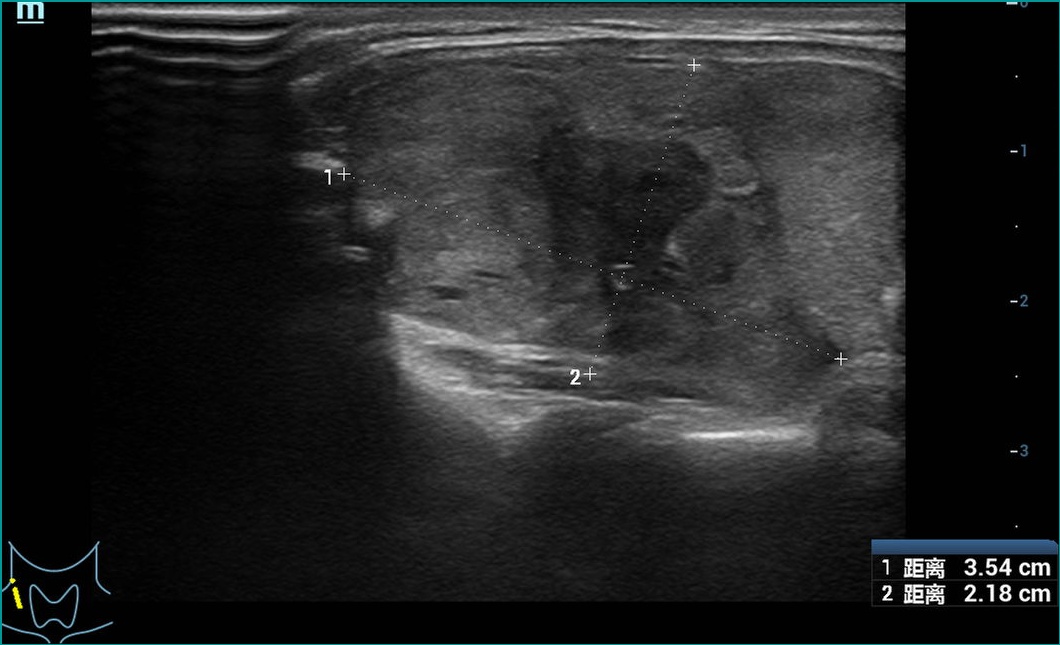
Thyroid ultrasound examination.
Image 1: Grey-scale, longitudinal, with calipers.
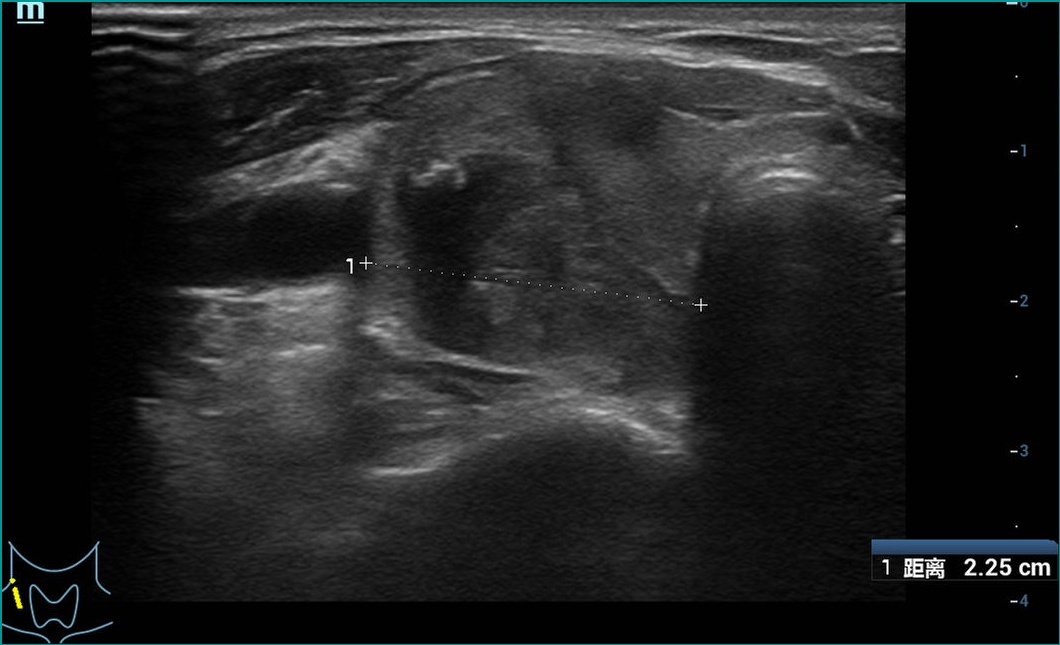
Image 2: Grey-scale, with calipers.
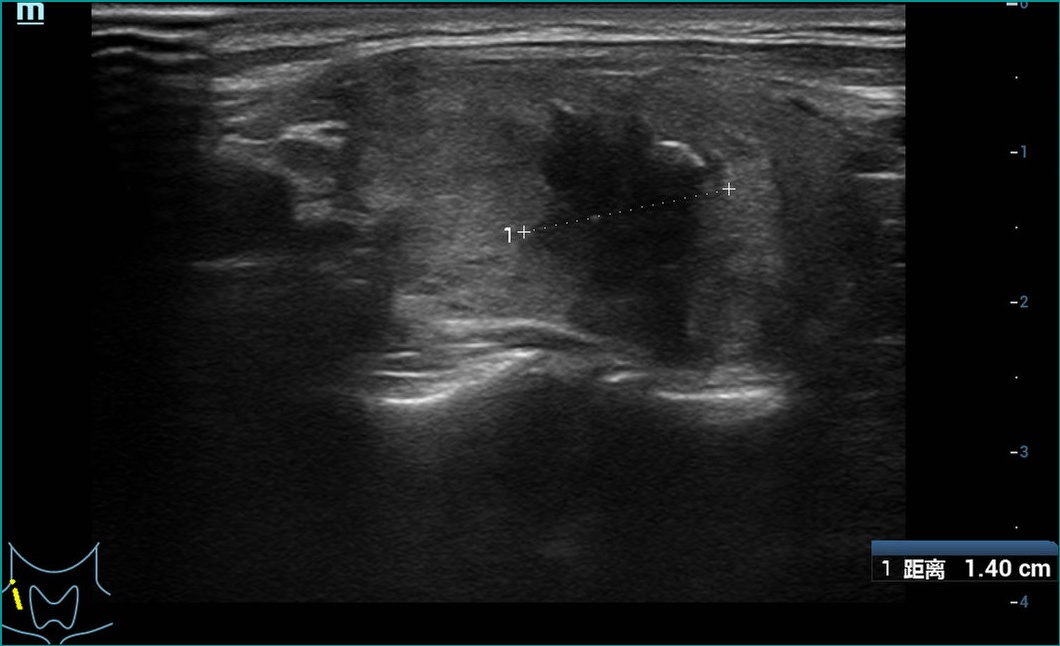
Image 3: Grey-scale, with calipers.
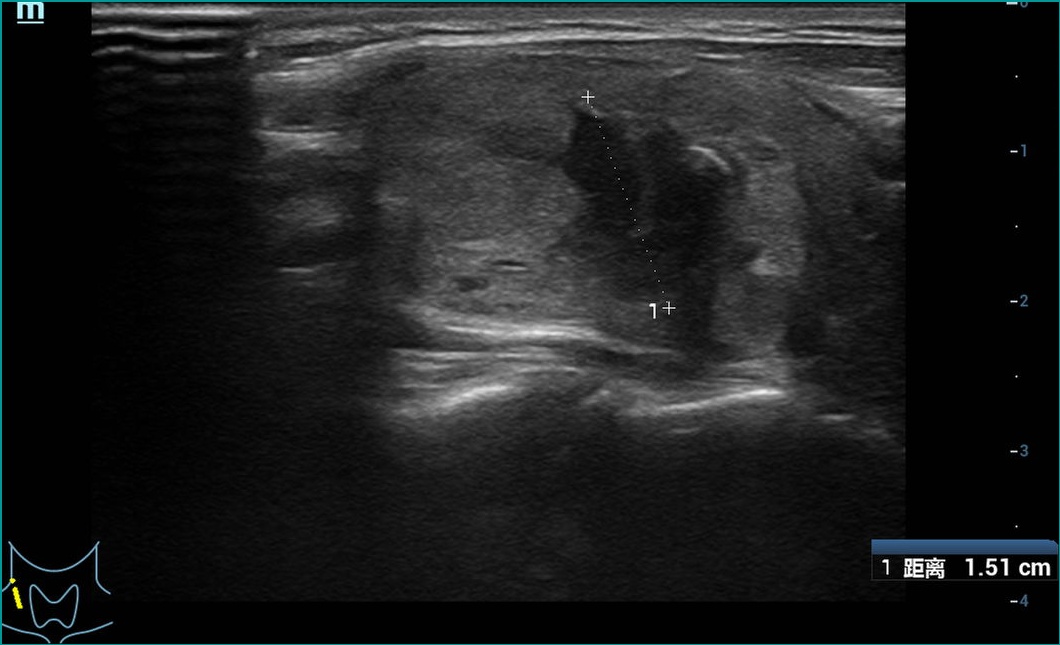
Image 4: Grey-scale, with calipers.
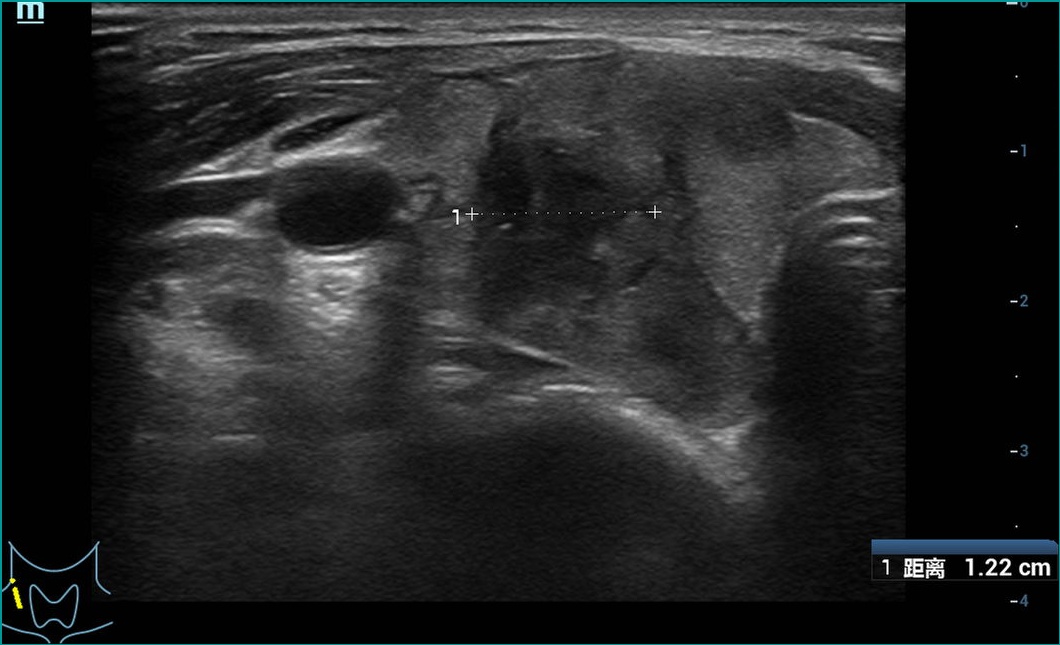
Image 5: Grey-scale, transverse, with calipers.
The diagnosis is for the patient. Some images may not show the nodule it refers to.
The patient had thyroid surgery, and histology showed benign disease.